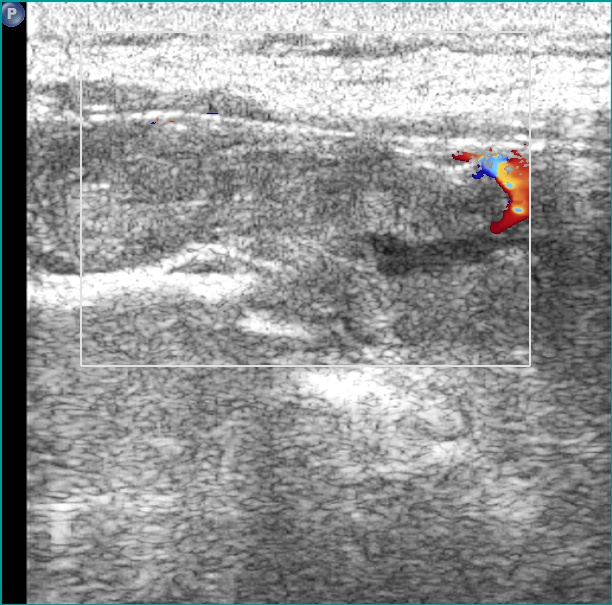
Ultrasound of the thyroid and neck.
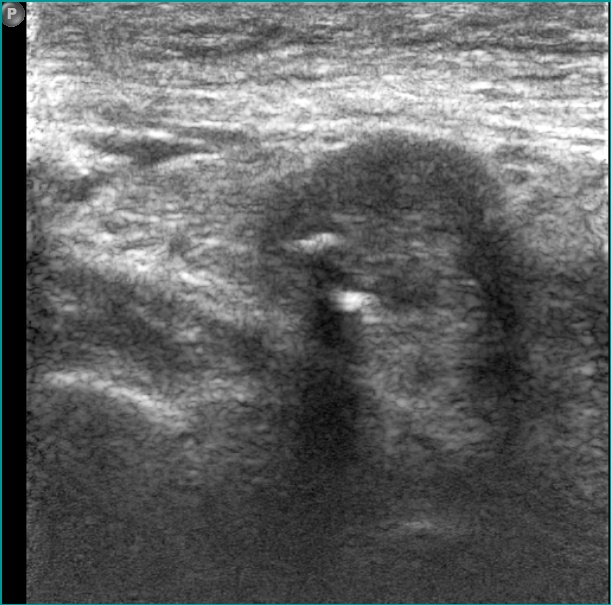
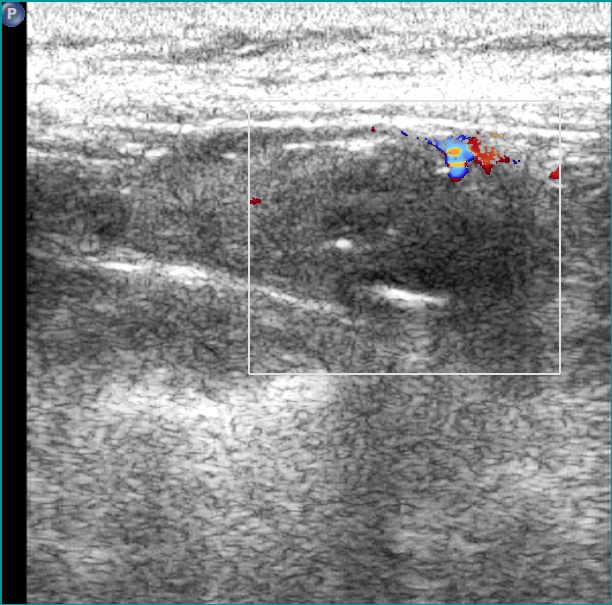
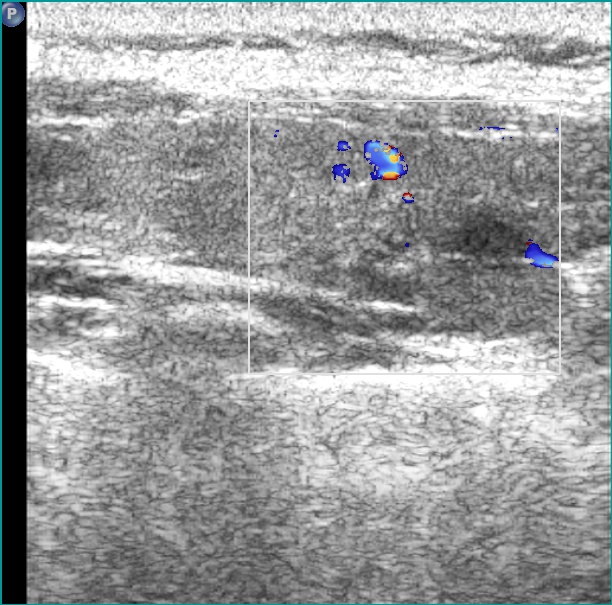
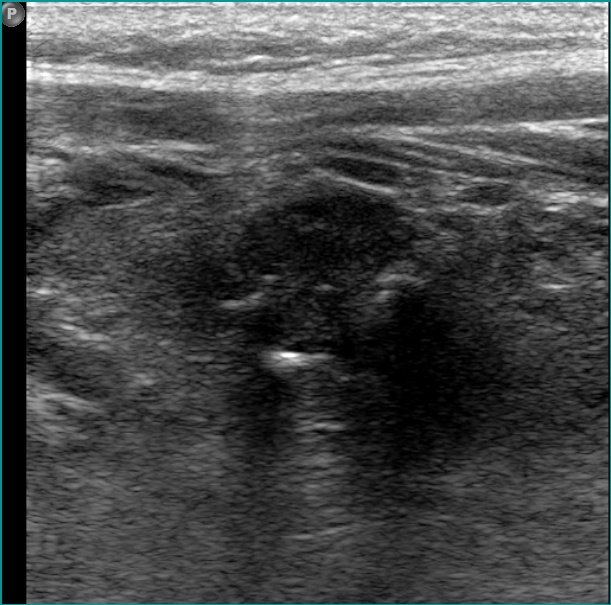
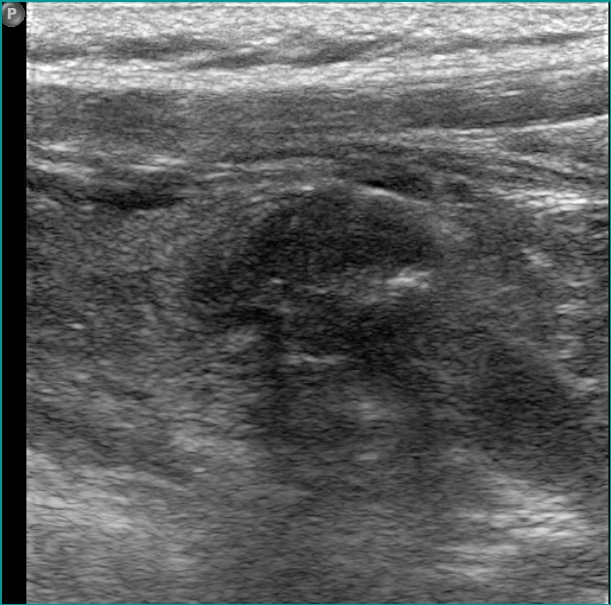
Grey-scale: images 2, 5 and 6. Colour Doppler: images 1 and 3. Doppler mode: image 4. Longitudinal: image 4. No calipers are shown.
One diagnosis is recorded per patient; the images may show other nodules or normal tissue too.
The thyroid tissue removed at surgery was benign on histology.